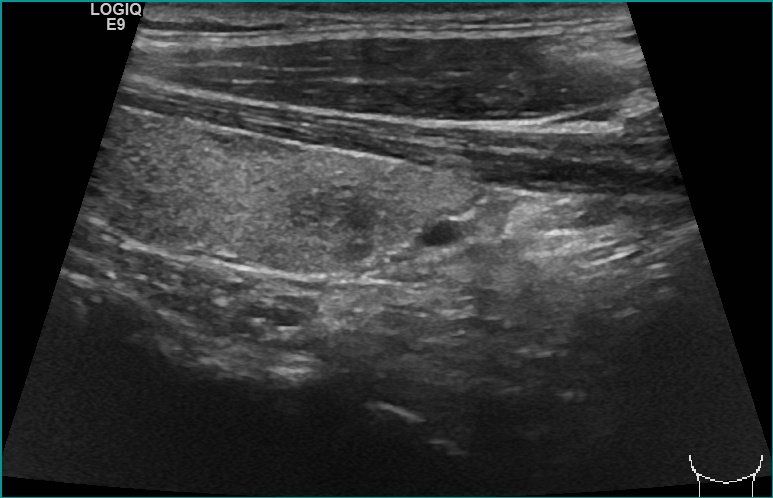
Thyroid ultrasound examination, with neck views.
Image 1: Grey-scale, longitudinal.
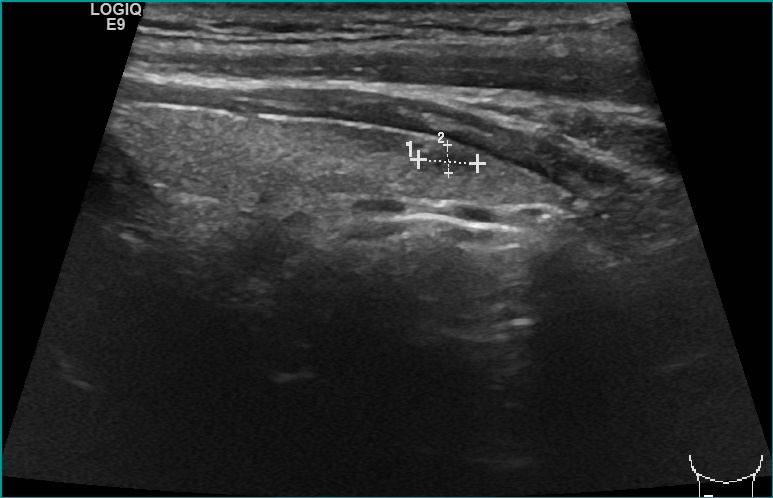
Image 2: Grey-scale, longitudinal, with calipers.
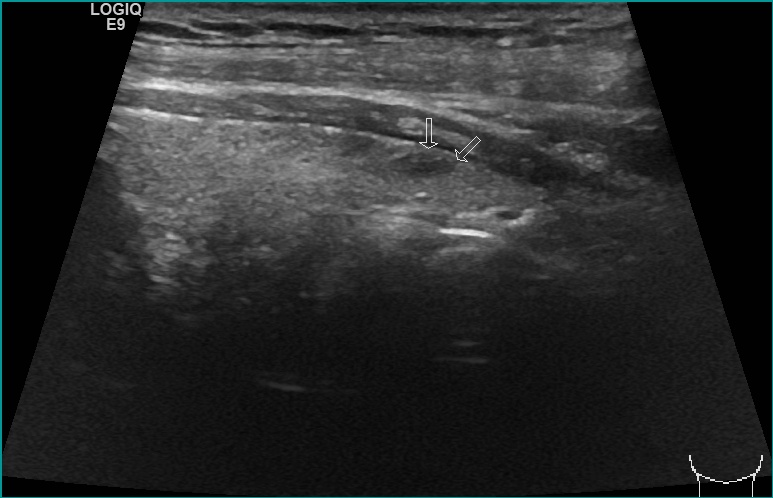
Image 3: Grey-scale.
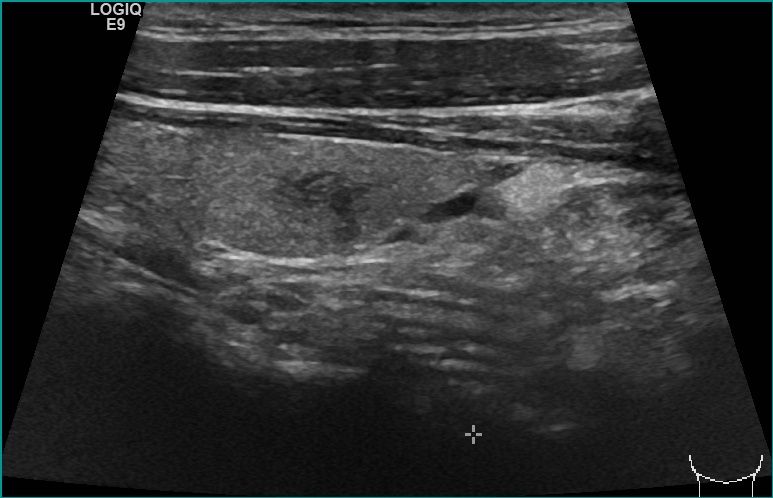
Image 4: Grey-scale.
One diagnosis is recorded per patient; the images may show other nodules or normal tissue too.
Final histological diagnosis after thyroidectomy: malignant.